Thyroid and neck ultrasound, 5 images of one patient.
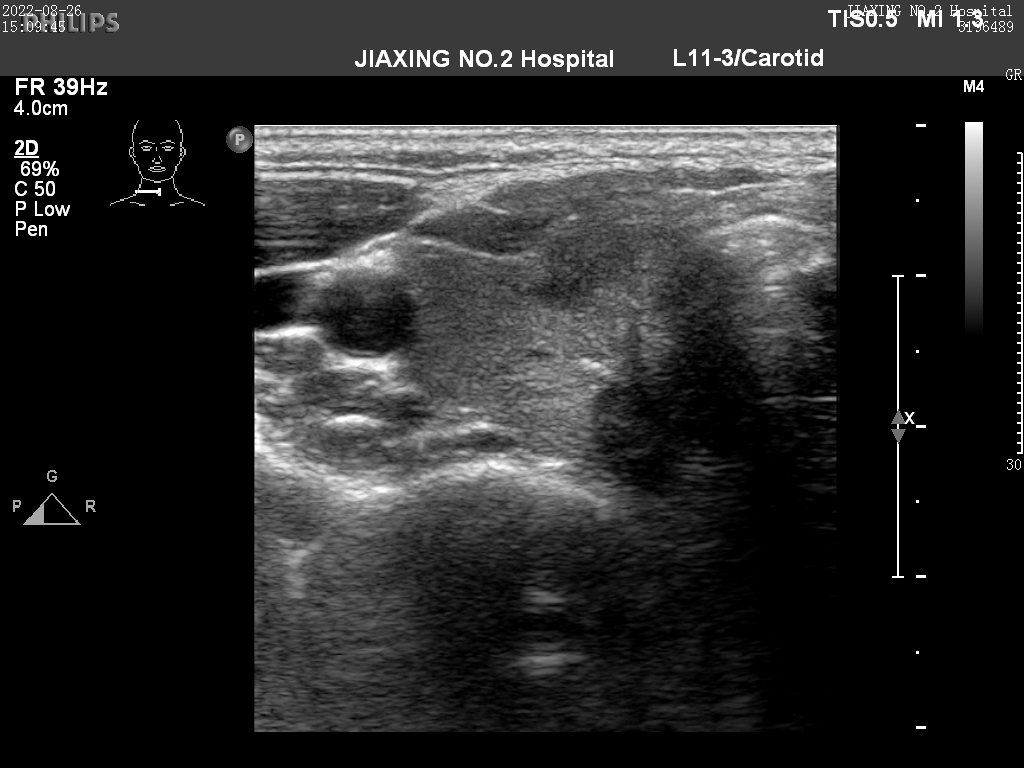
Image 1: Grey-scale, transverse.
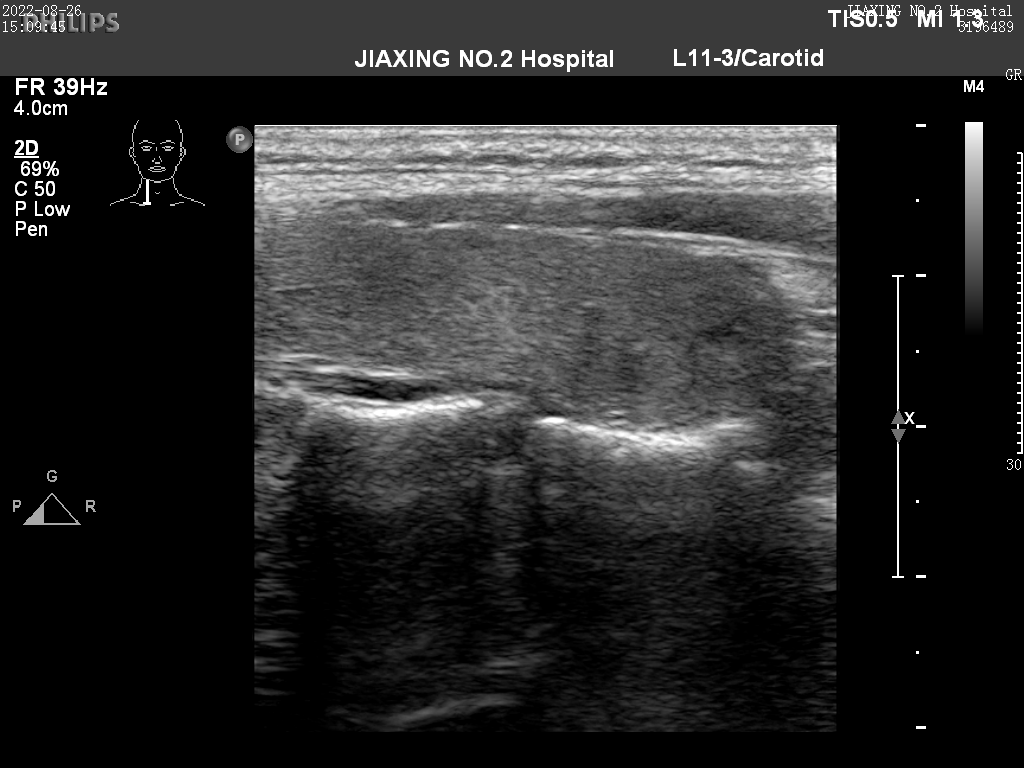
Image 2: Grey-scale, longitudinal.
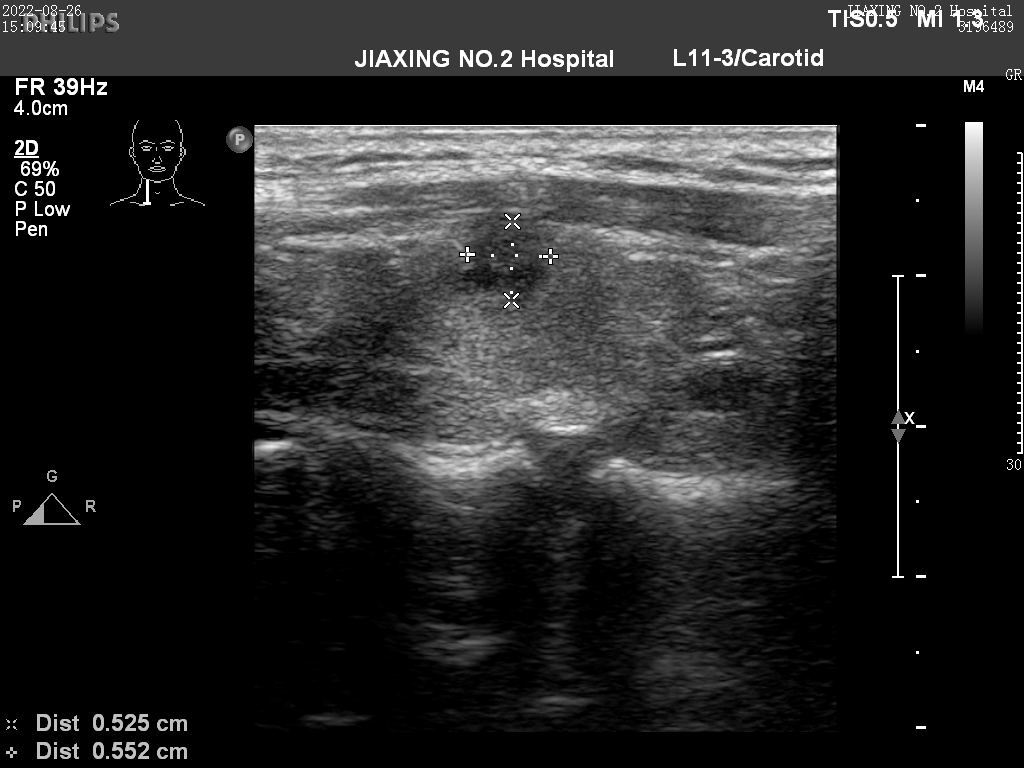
Image 3: Grey-scale, calipers placed.
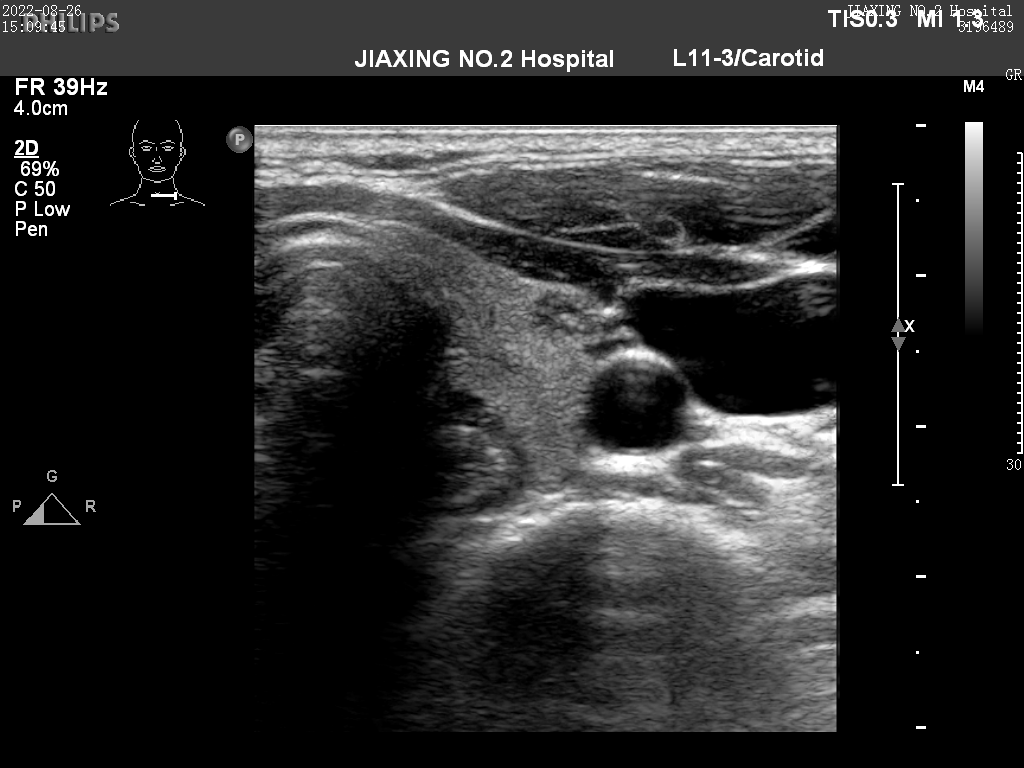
Image 4: Grey-scale, transverse.
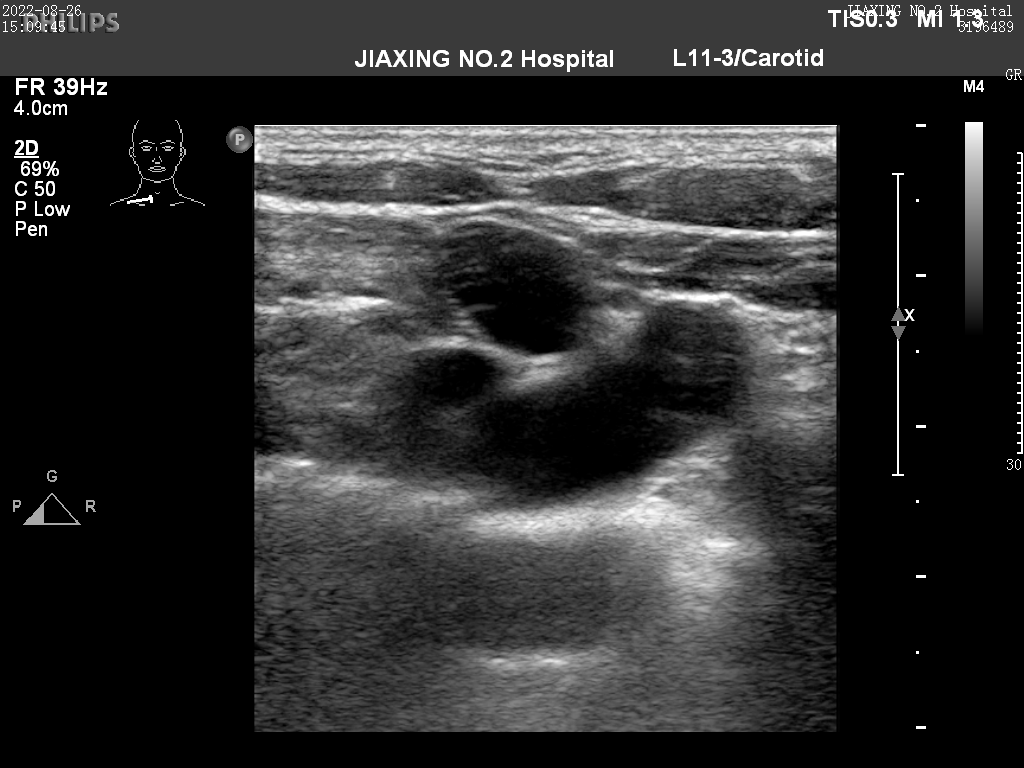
Image 5: Grey-scale.
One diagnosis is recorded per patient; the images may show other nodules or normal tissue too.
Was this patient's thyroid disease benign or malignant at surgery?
The thyroid tissue removed at surgery was malignant on histology.